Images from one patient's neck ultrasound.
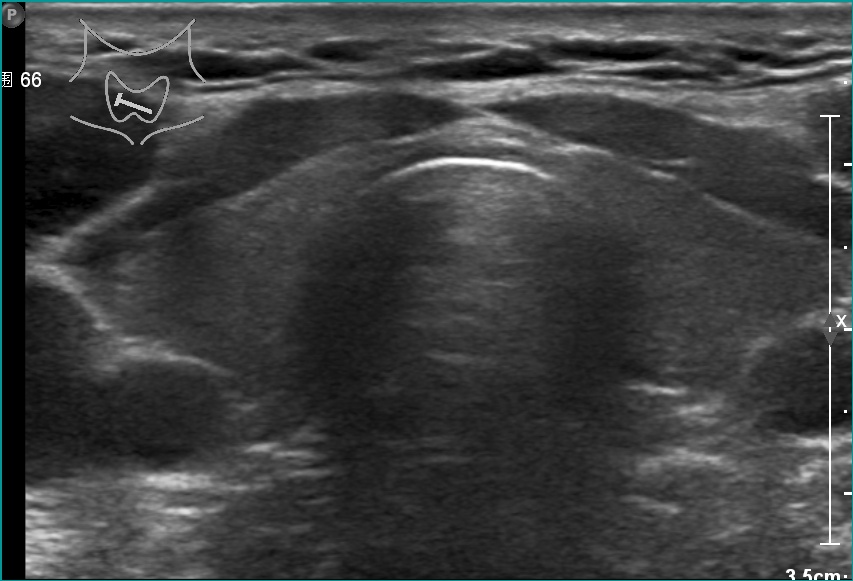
Image 1: Grey-scale, transverse.
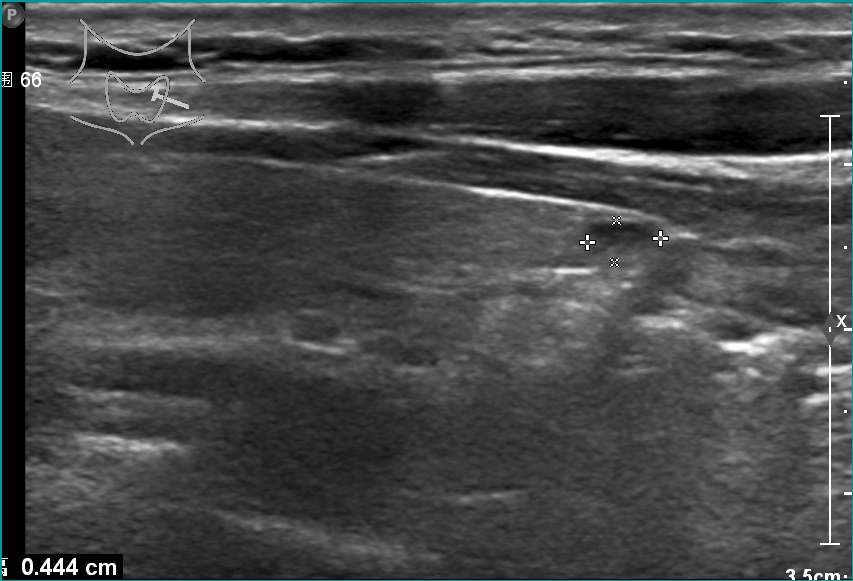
Image 2: Grey-scale, calipers placed.
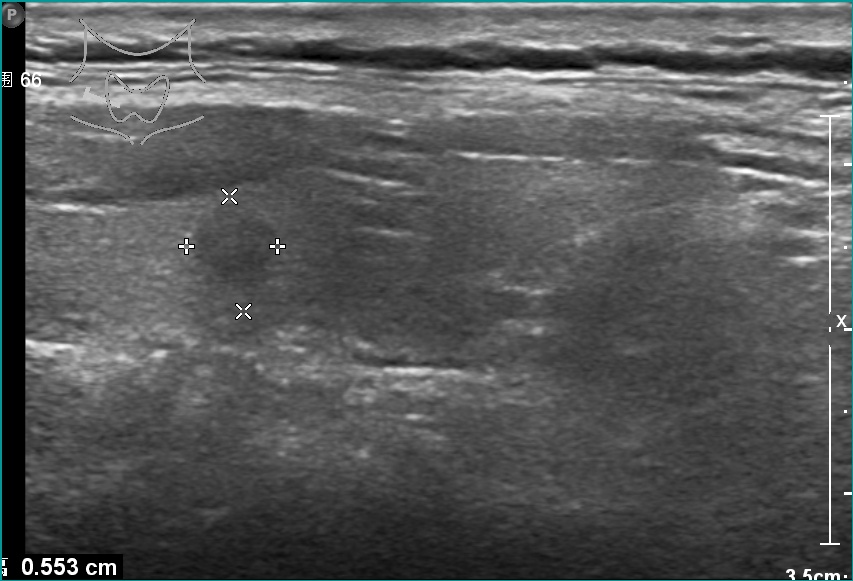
Image 3: Grey-scale, calipers placed.
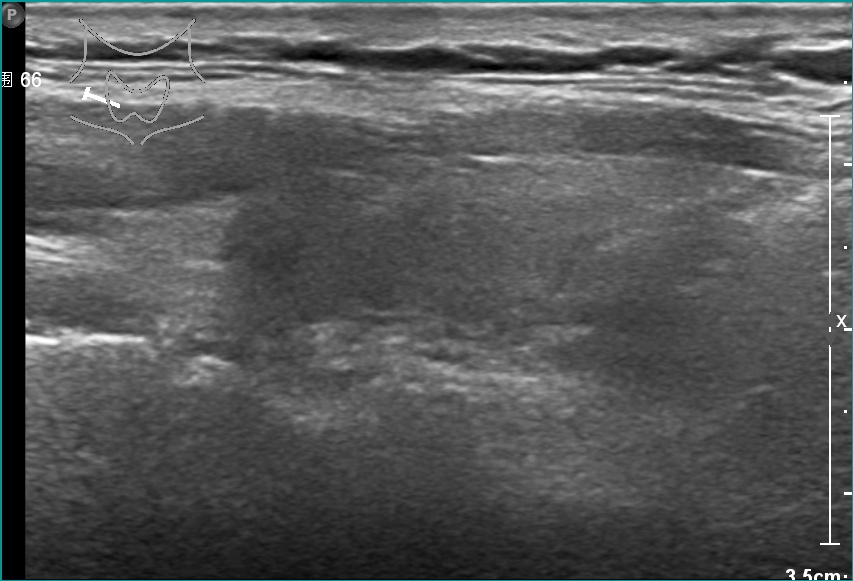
Image 4: Grey-scale.
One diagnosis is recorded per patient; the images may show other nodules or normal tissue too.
Histology (surgical specimen): malignant.